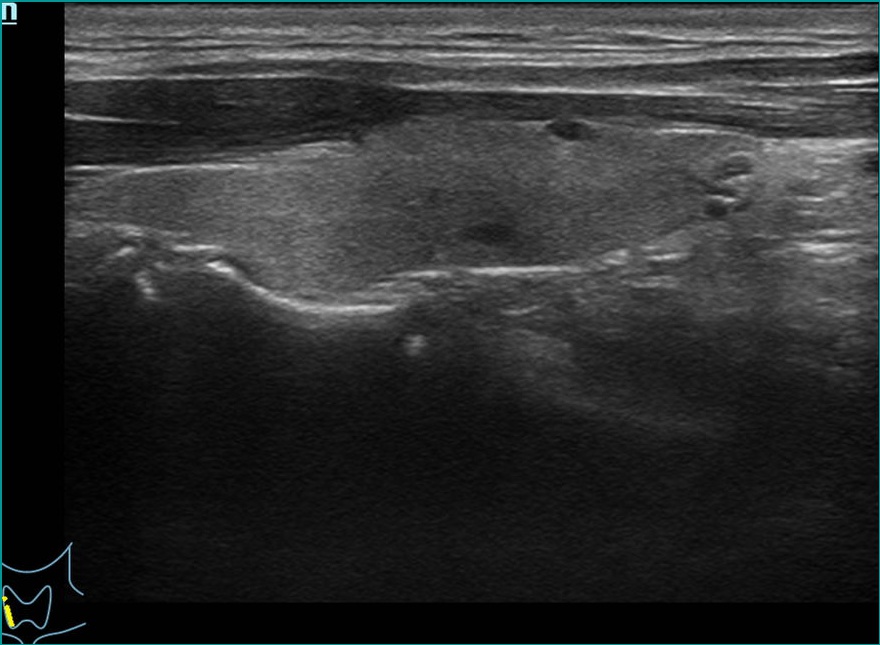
Thyroid ultrasound examination.
Image 1: B-mode, longitudinal.
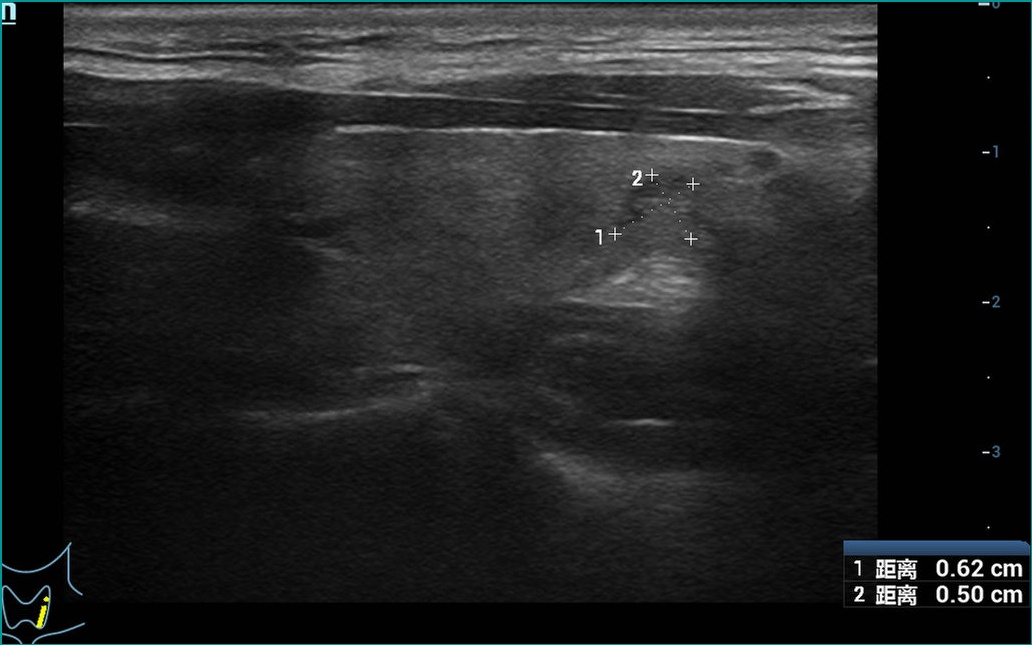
Image 2: B-mode, longitudinal, with calipers.
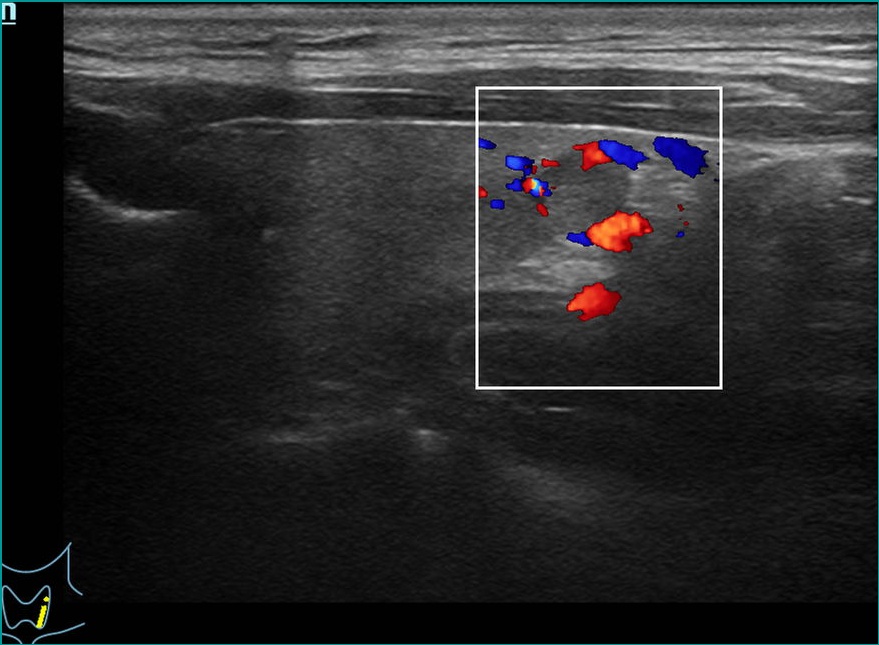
Image 3: Colour Doppler, longitudinal.
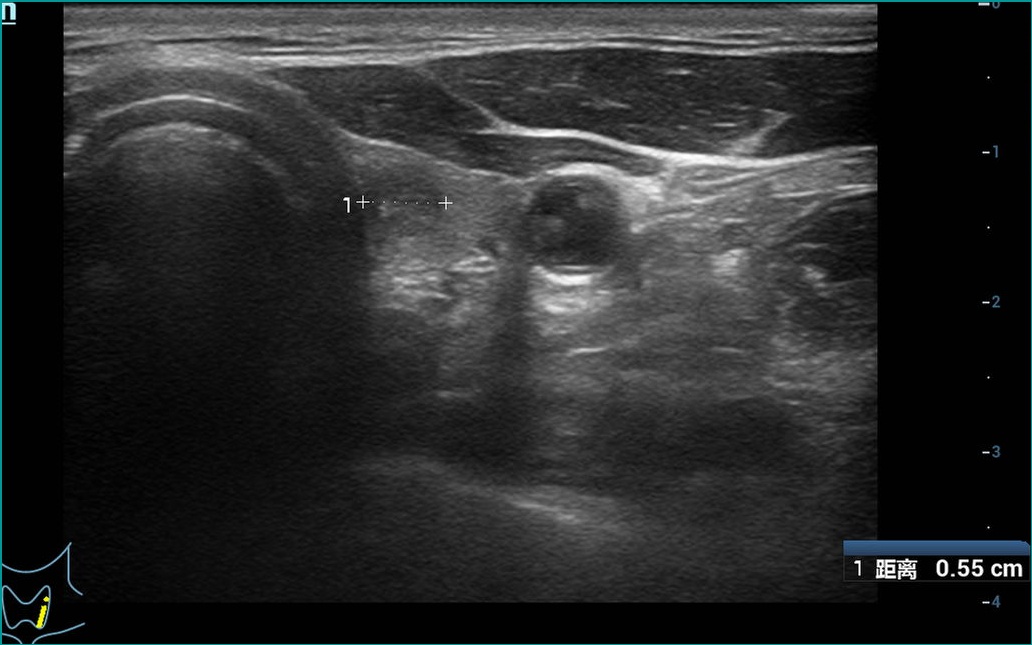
Image 4: B-mode, with calipers.
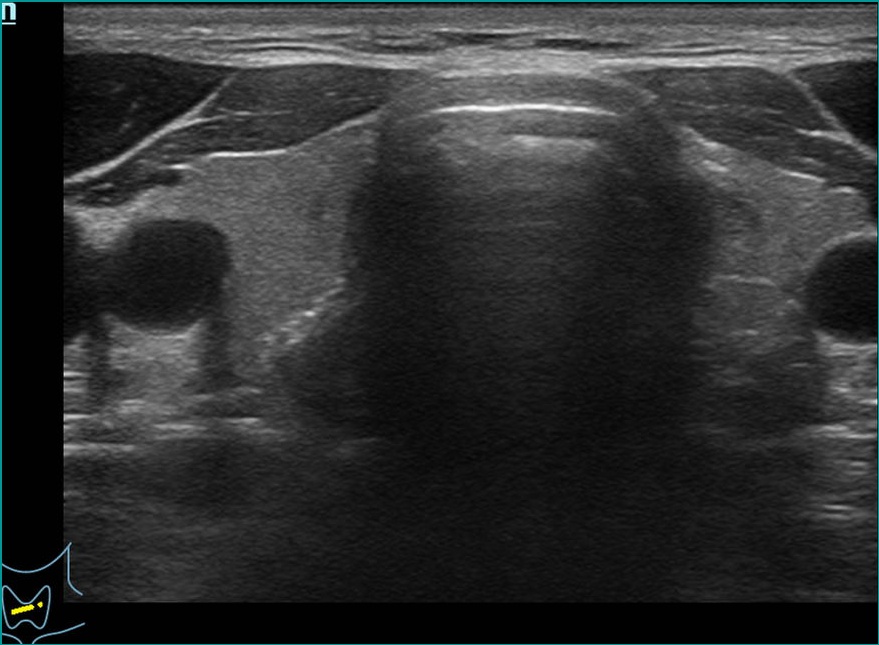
Image 5: B-mode, transverse.
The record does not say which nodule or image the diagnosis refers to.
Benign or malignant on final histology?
Malignant.